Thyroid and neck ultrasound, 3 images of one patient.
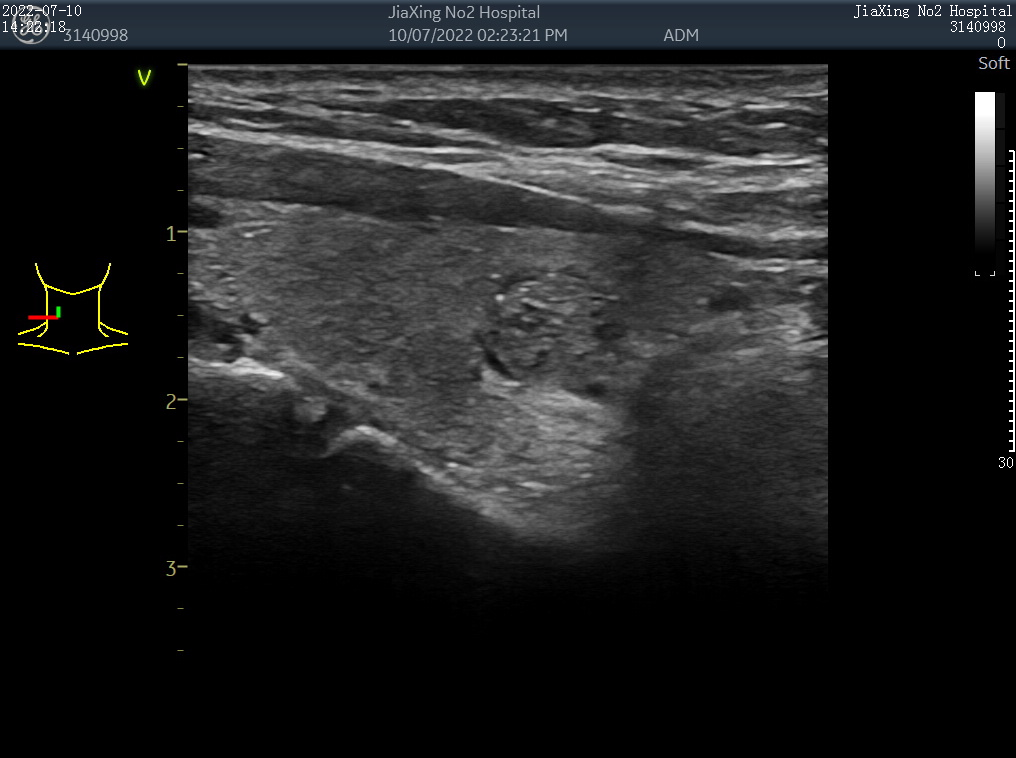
Image 1: Grey-scale, transverse.
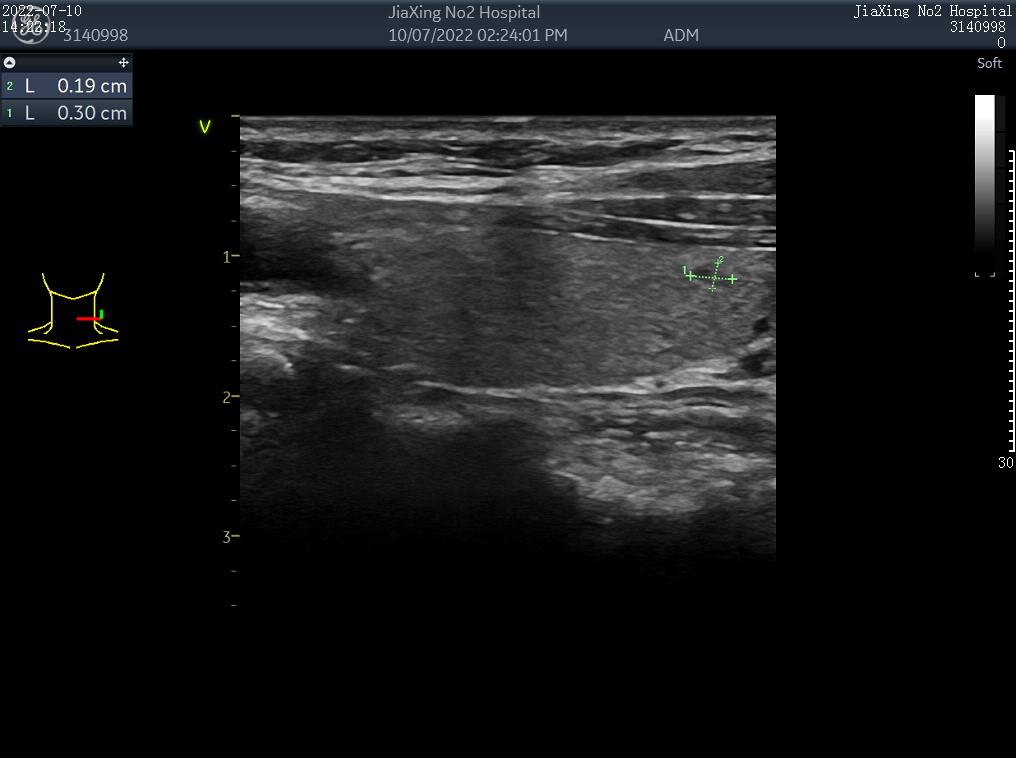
Image 2: Grey-scale, calipers placed.
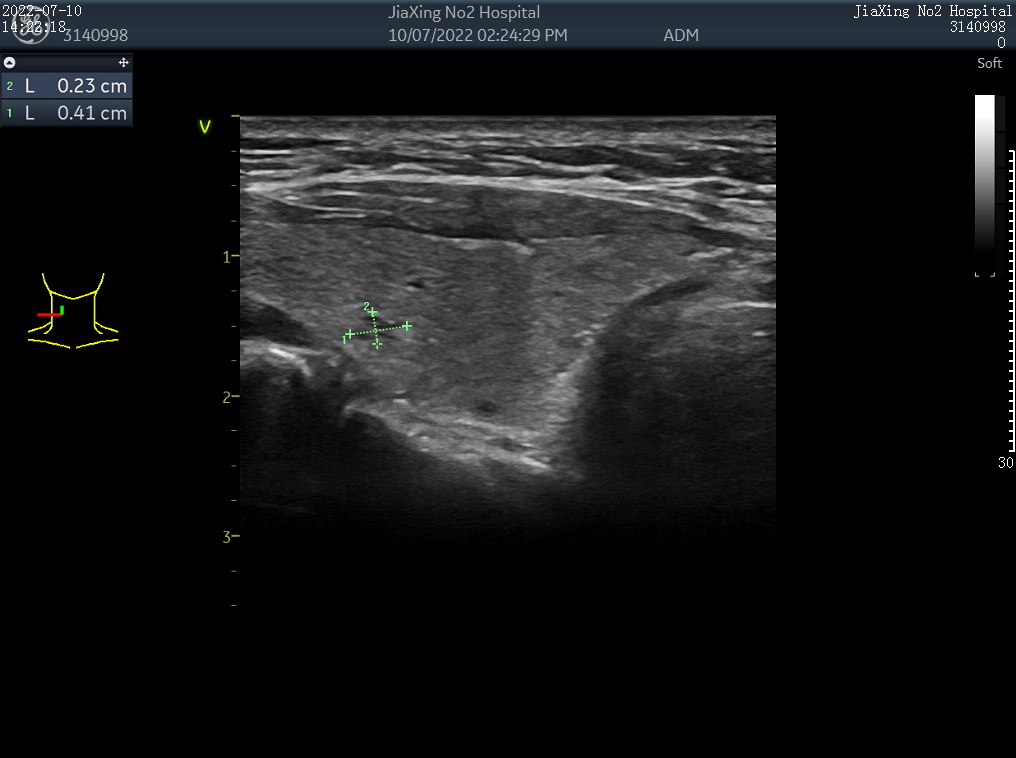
Image 3: Grey-scale, transverse, calipers placed.
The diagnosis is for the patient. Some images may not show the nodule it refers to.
Postoperative pathology: benign.